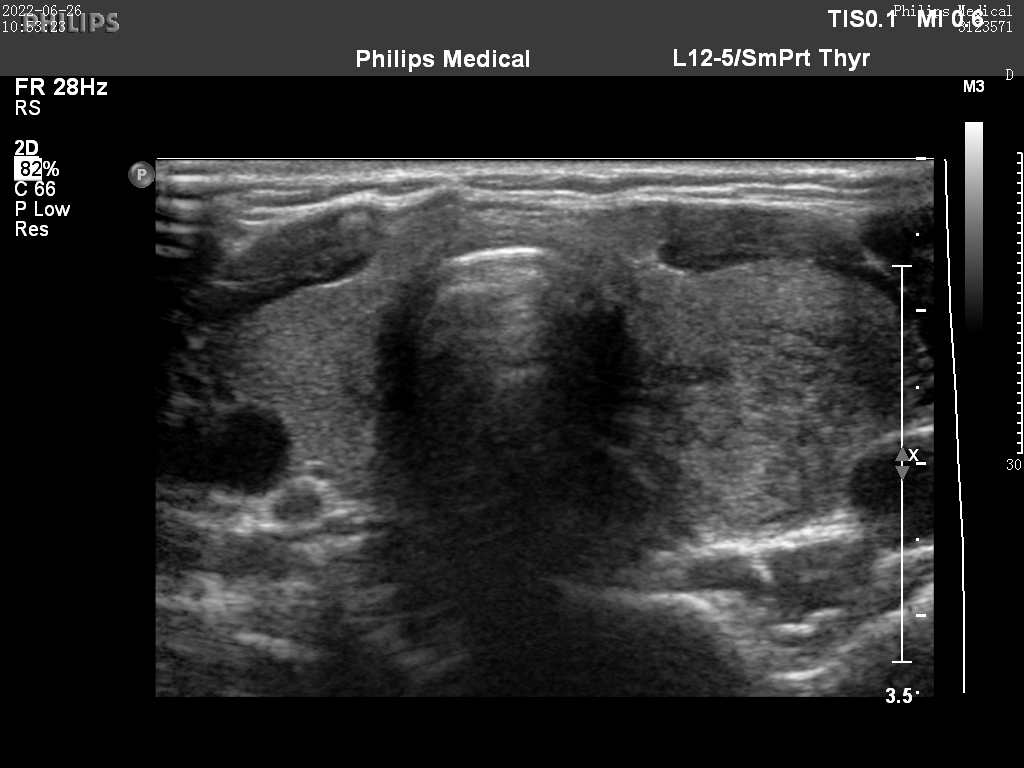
Thyroid ultrasound examination, with neck views.
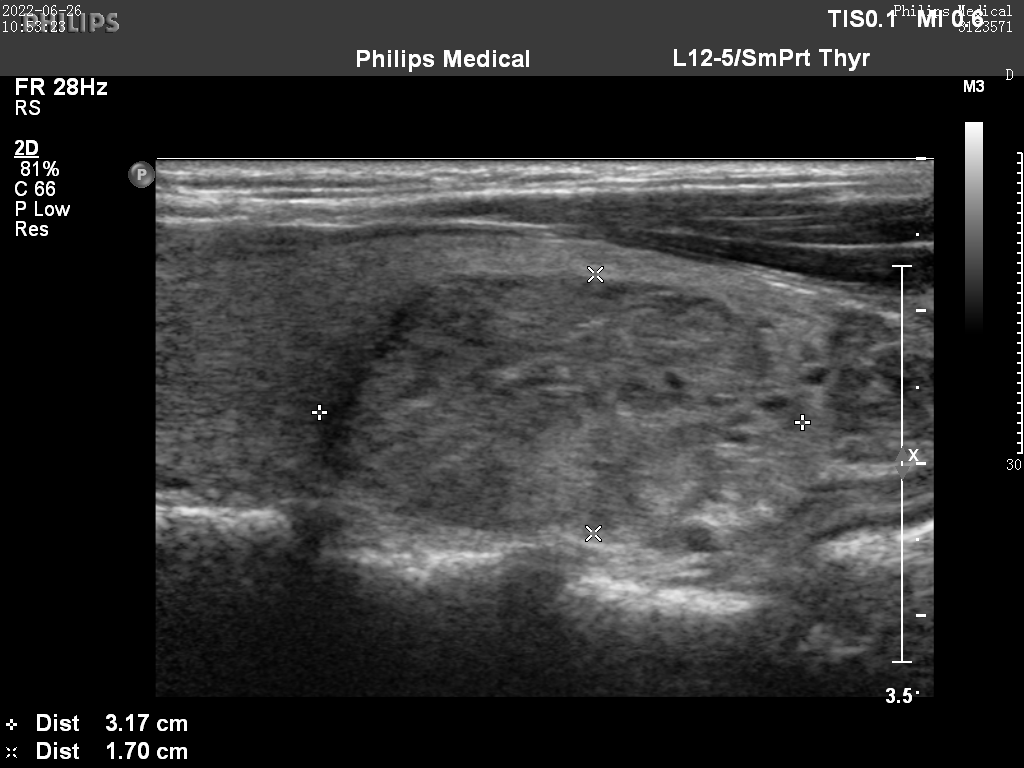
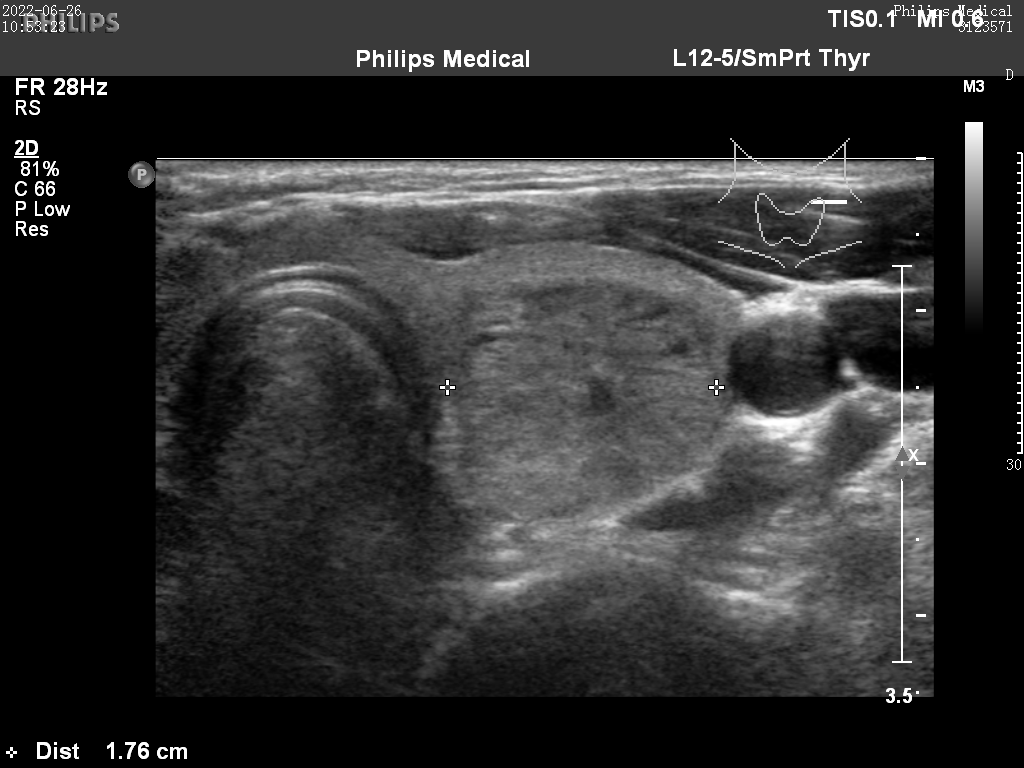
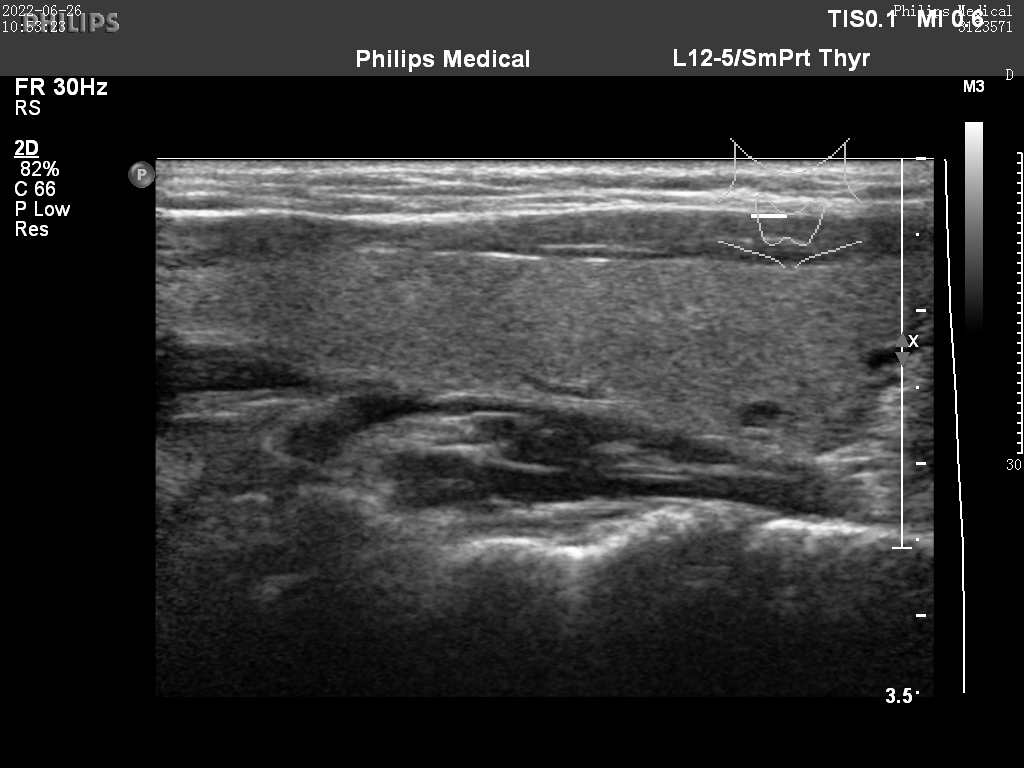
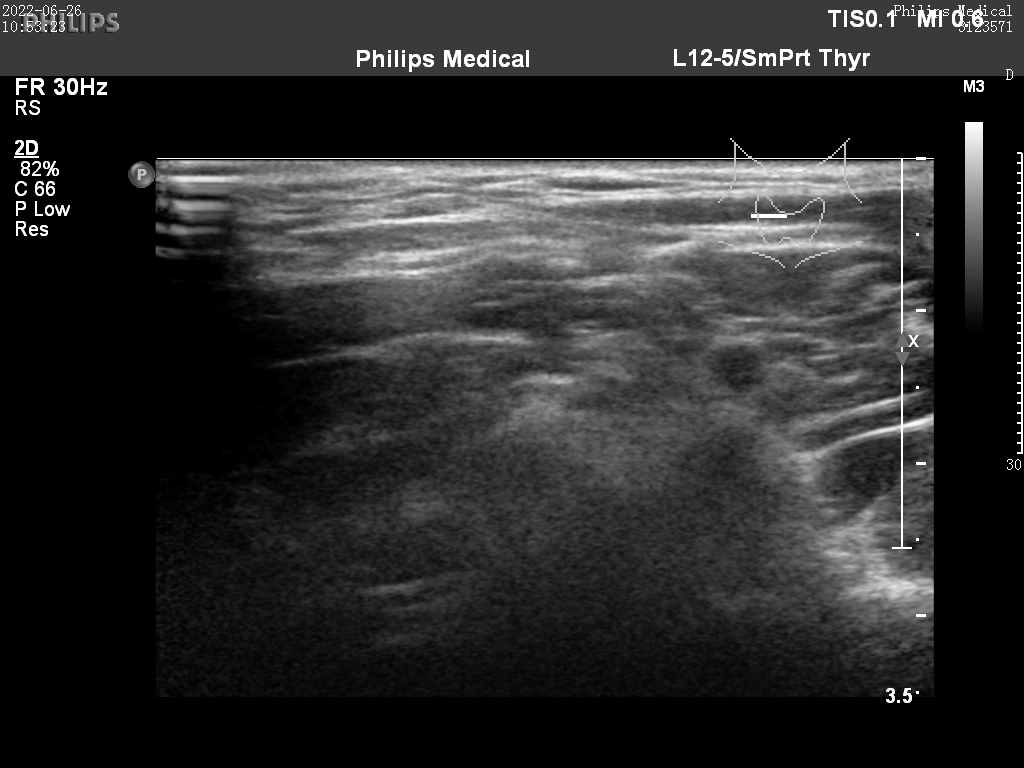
Grey-scale: all images. Transverse: images 1 and 3. Longitudinal: image 2. Calipers are placed on images 2 and 3.
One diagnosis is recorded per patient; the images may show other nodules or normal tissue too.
Final histological diagnosis after thyroidectomy: benign.